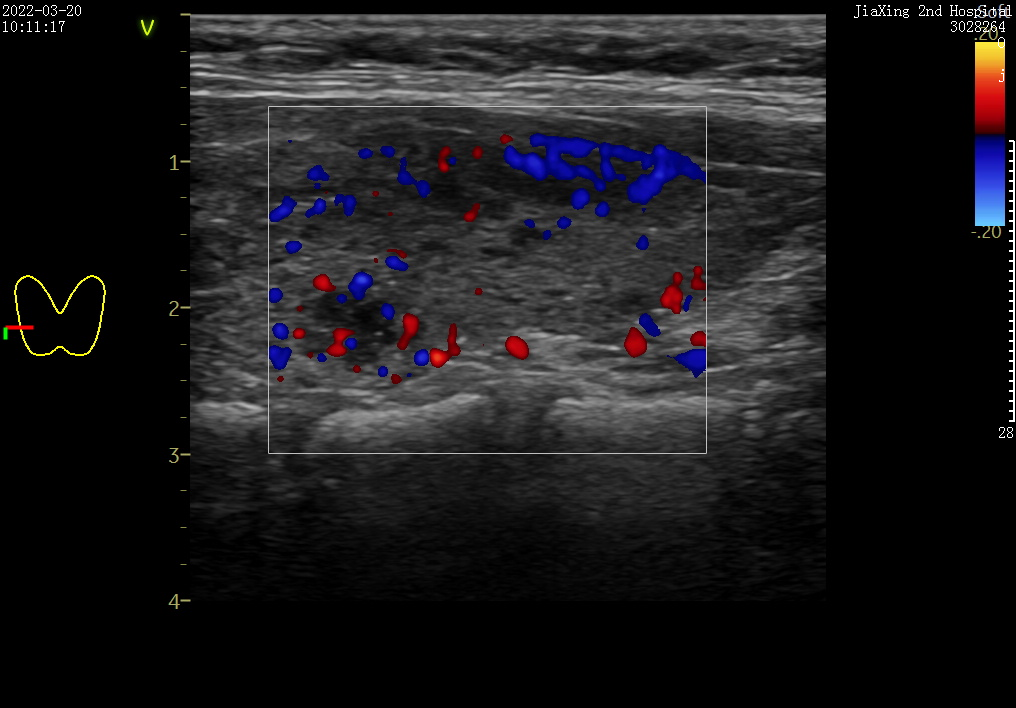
Thyroid and neck sonography.
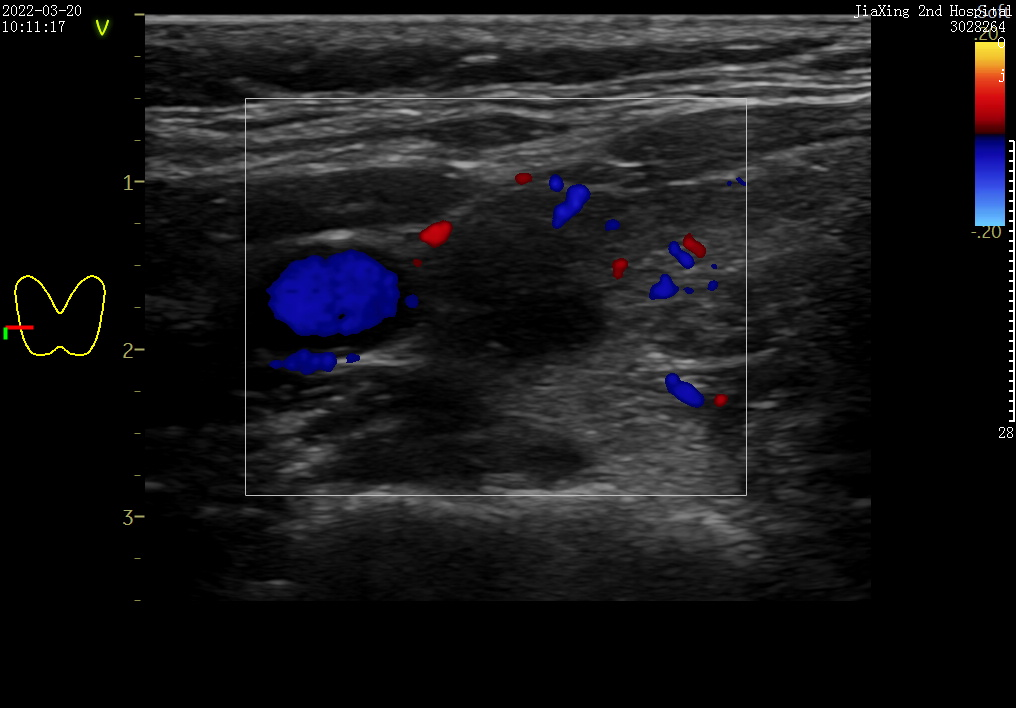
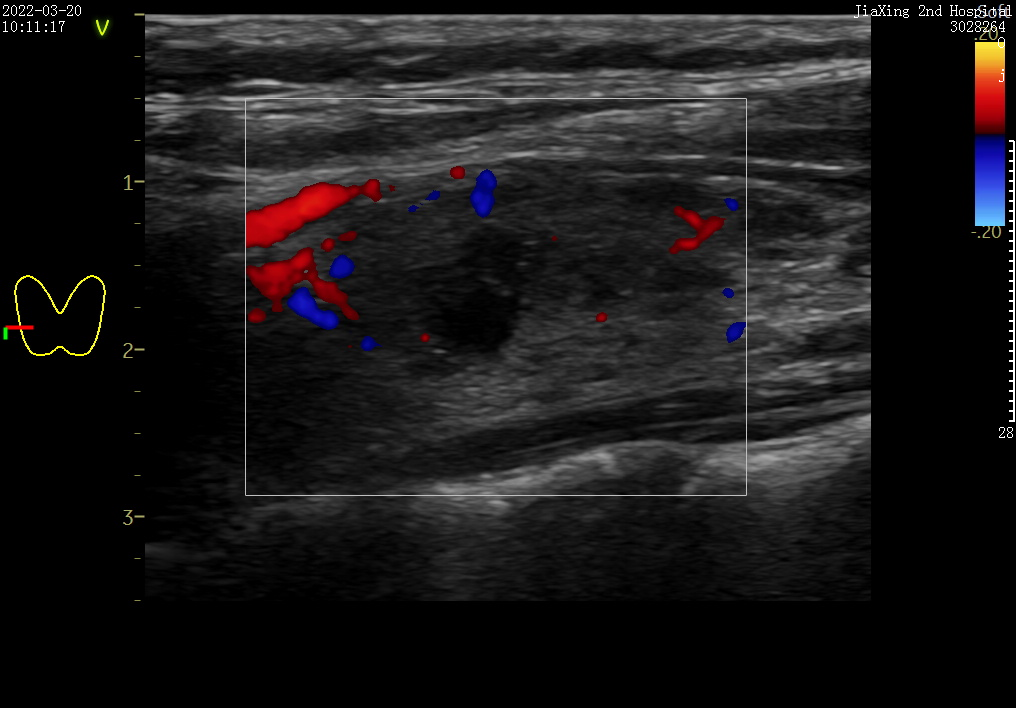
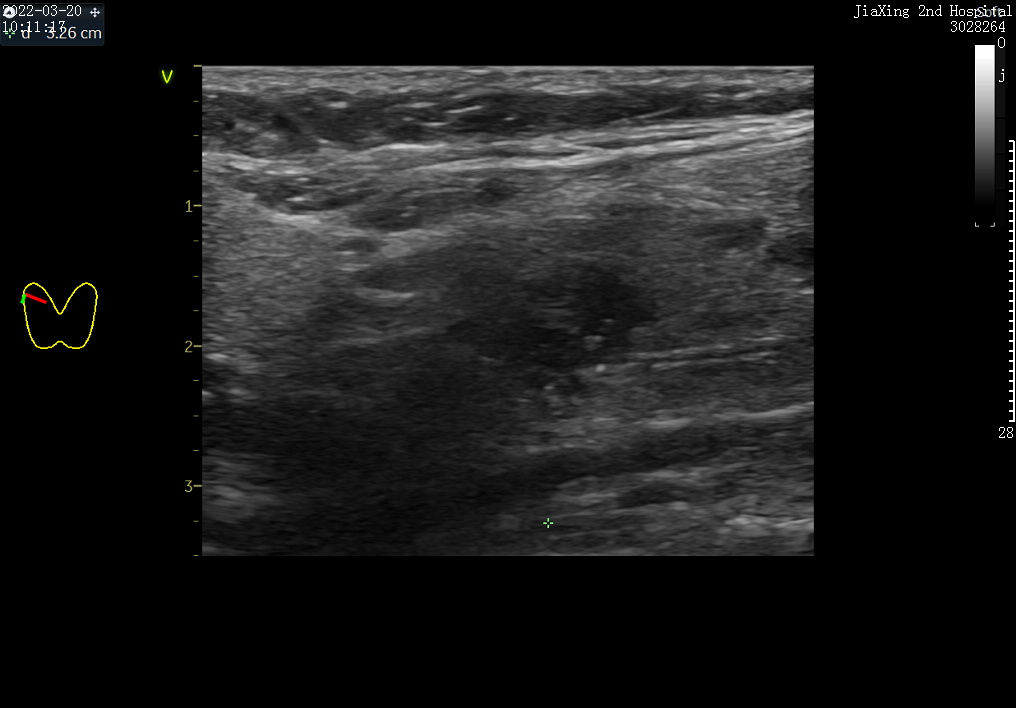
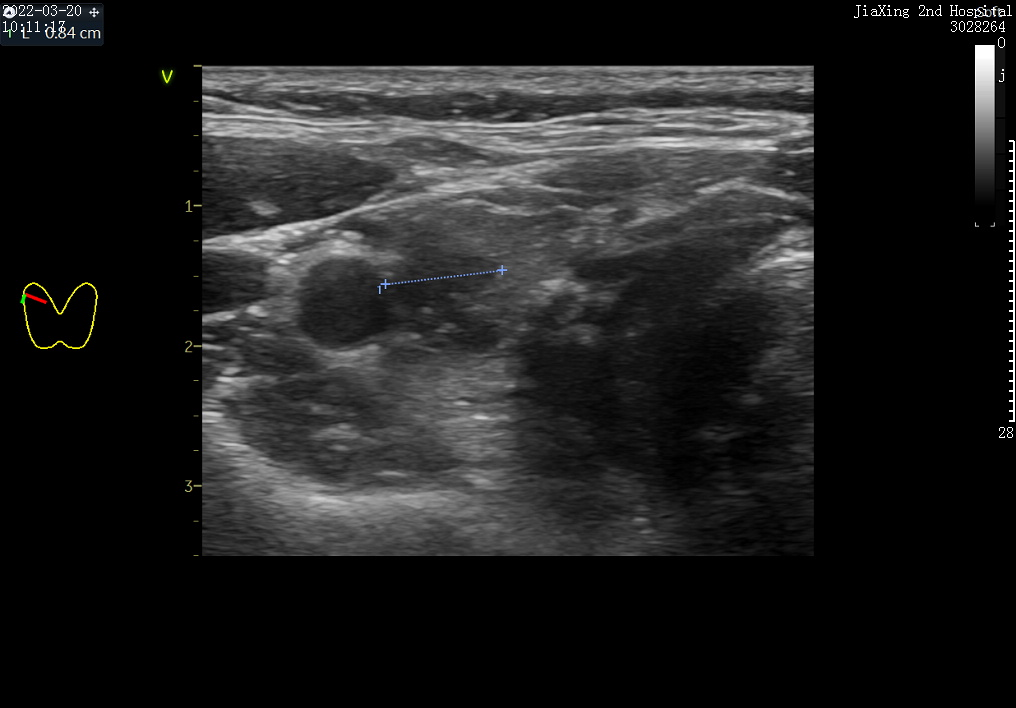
B-mode: images 4 and 5. Colour flow Doppler: images 1, 2 and 3. Transverse: image 2. Calipers are placed on images 4 and 5.
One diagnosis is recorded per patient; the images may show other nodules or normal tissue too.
Histology (surgical specimen): malignant.